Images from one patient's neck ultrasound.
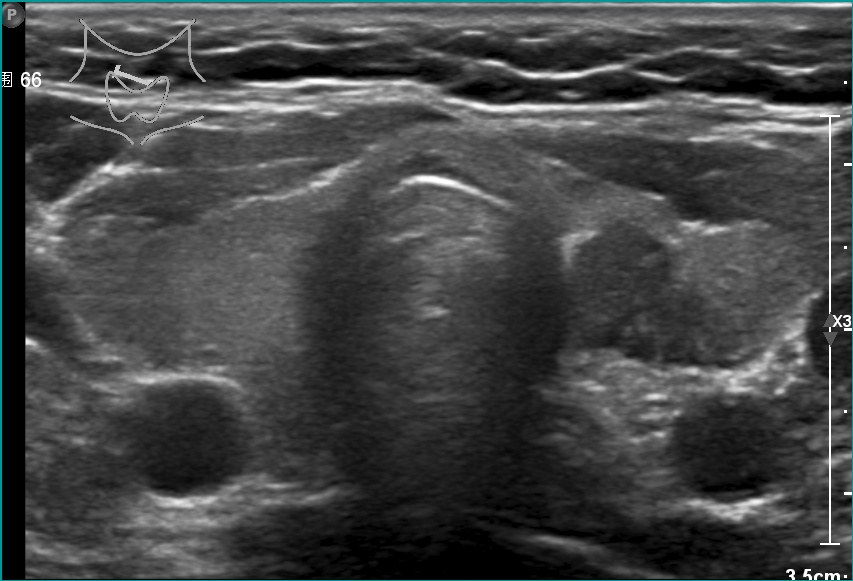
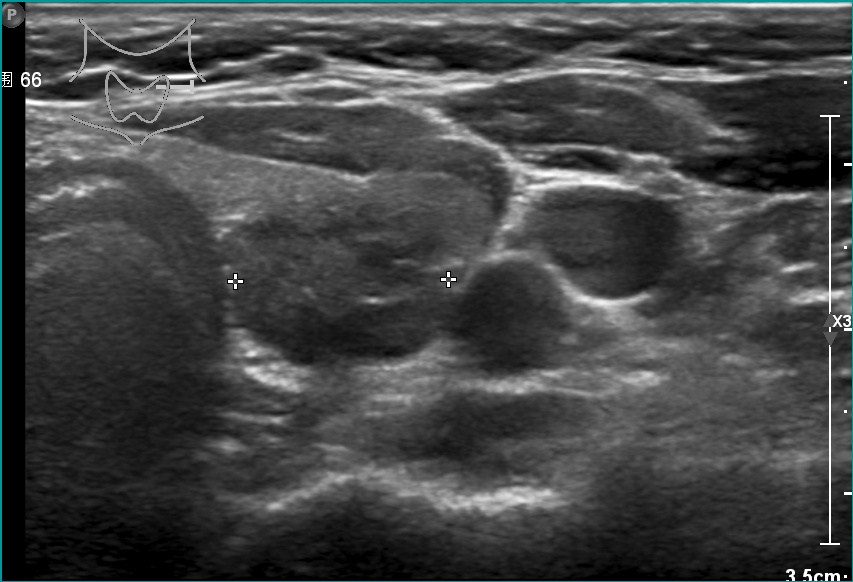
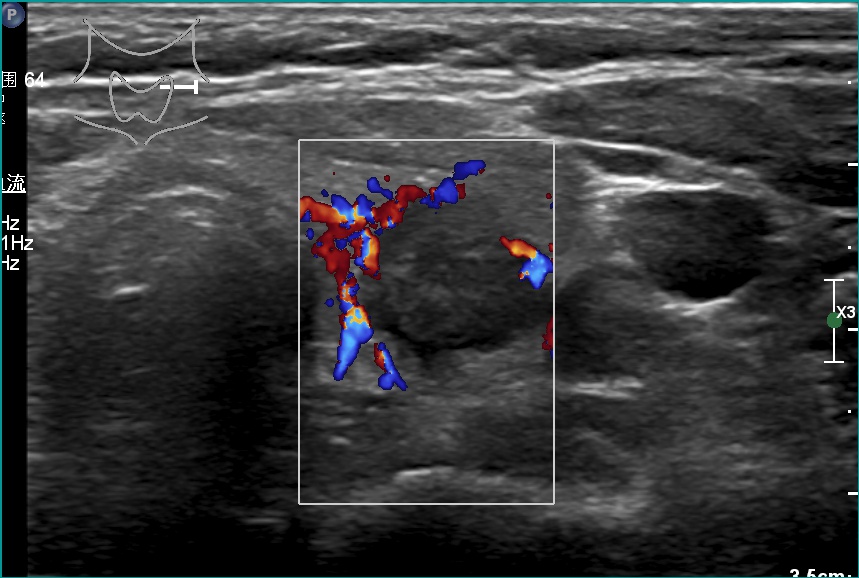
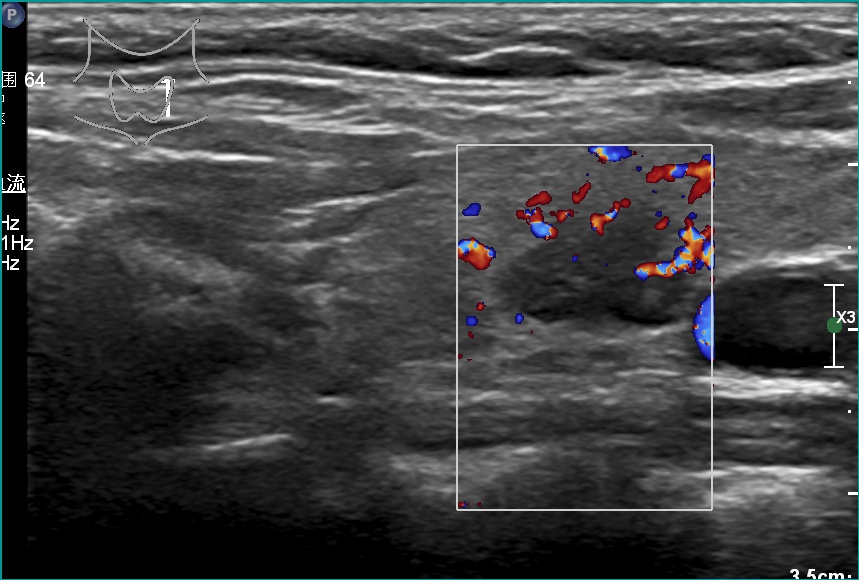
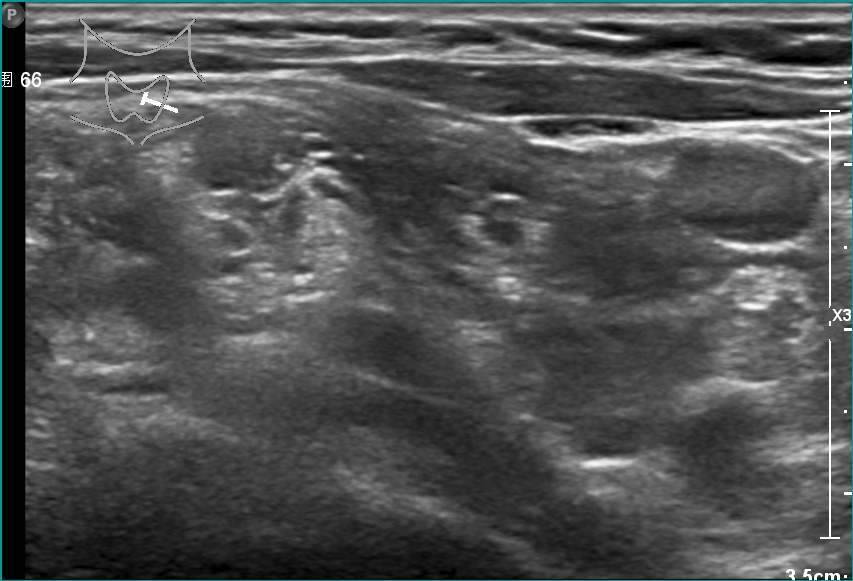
Grey-scale: images 1, 2 and 5. Colour Doppler: images 3 and 4. Transverse: images 1 and 2. Calipers are placed on image 2.
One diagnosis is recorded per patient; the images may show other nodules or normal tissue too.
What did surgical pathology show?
Final histological diagnosis after thyroidectomy: malignant.